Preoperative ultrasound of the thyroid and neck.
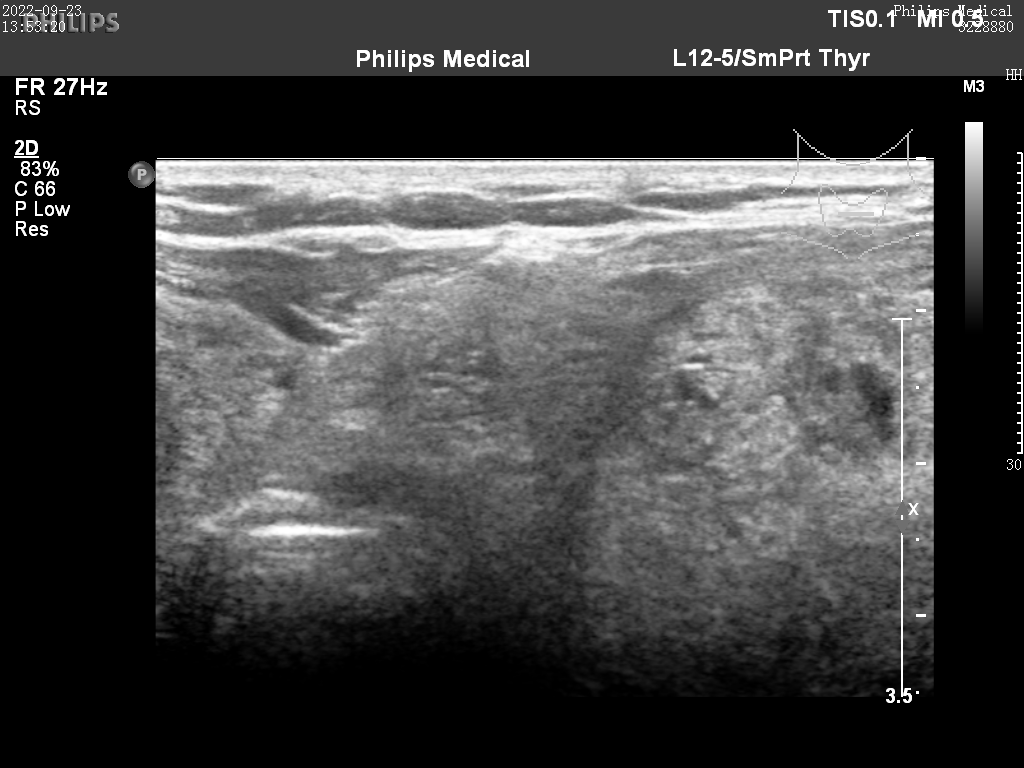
Image 1: B-mode.
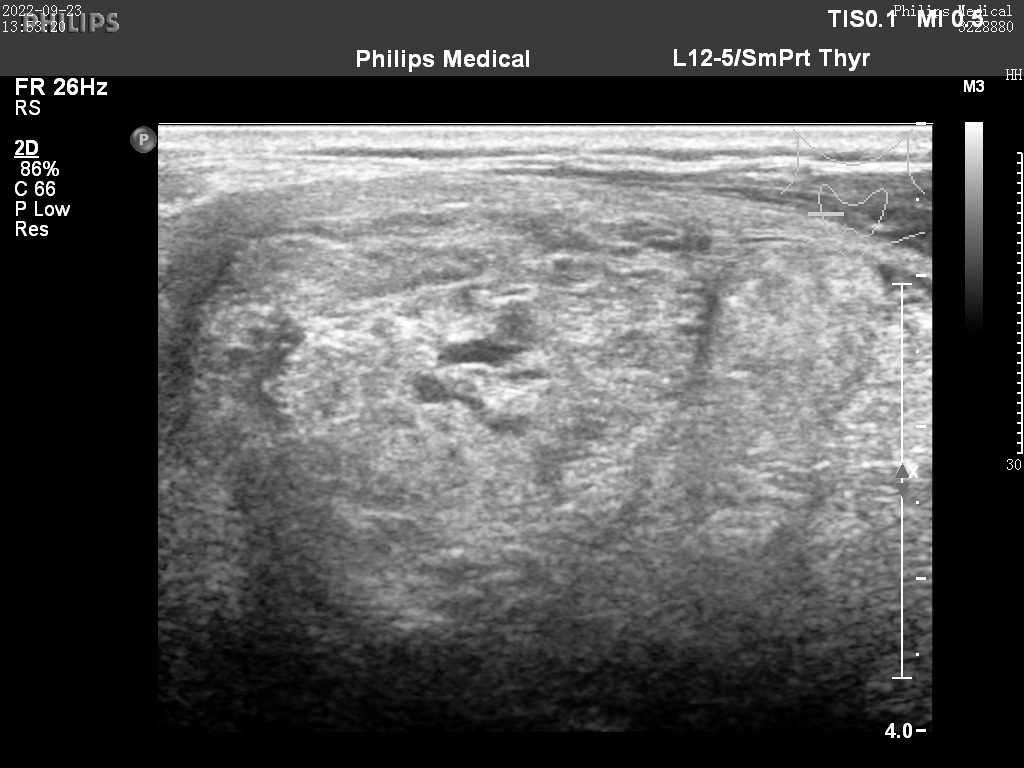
Image 2: B-mode.
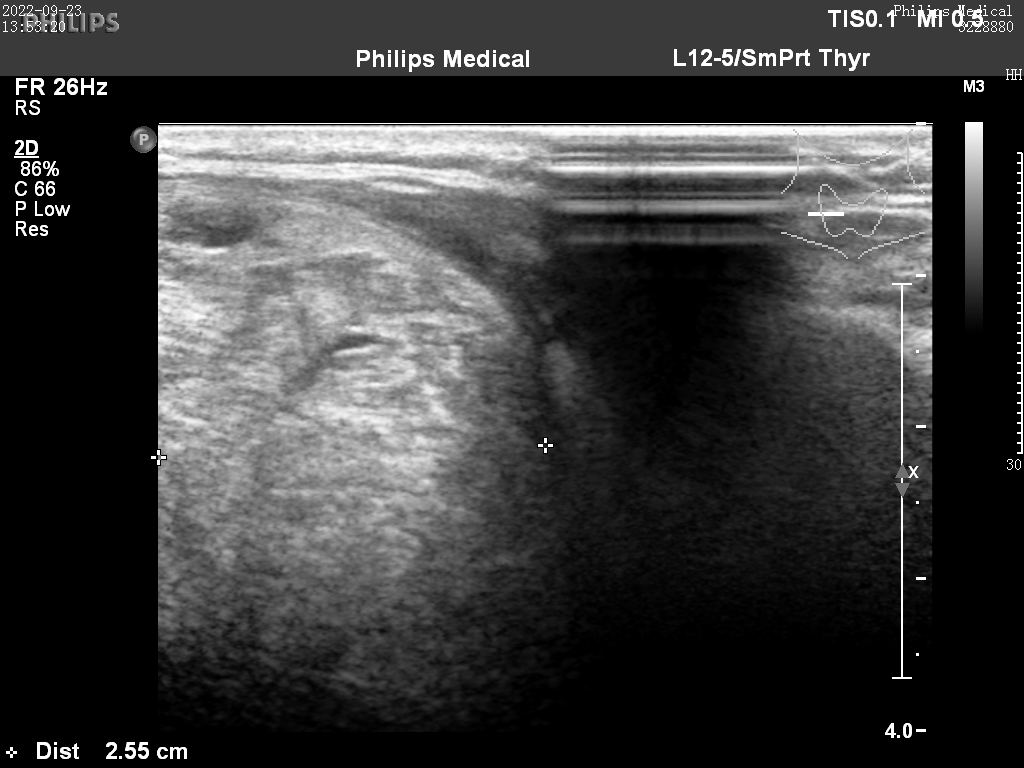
Image 3: B-mode, transverse, calipers placed.
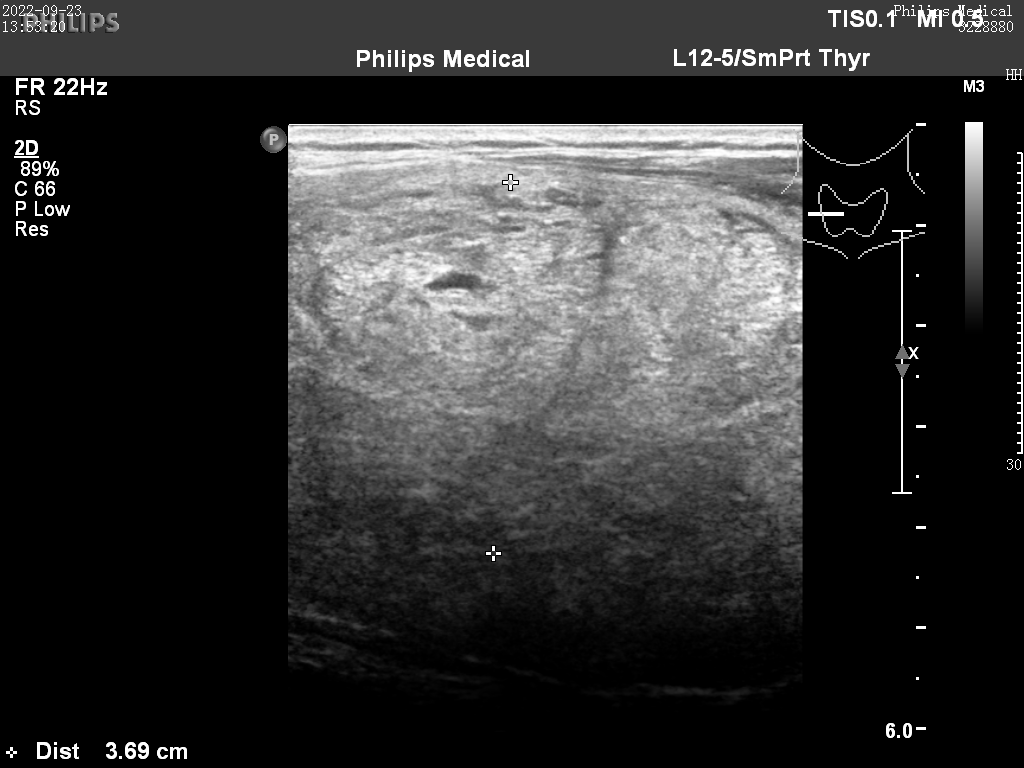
Image 4: B-mode, transverse, calipers placed.
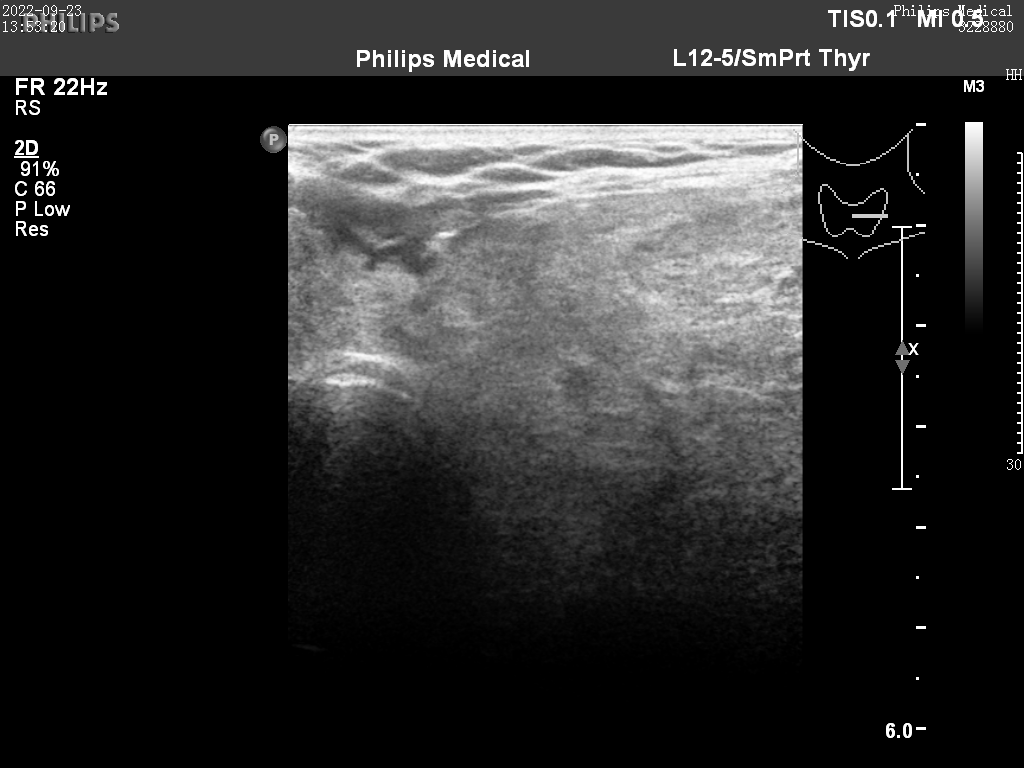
Image 5: B-mode, transverse.
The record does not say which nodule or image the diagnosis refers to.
Postoperative pathology: benign.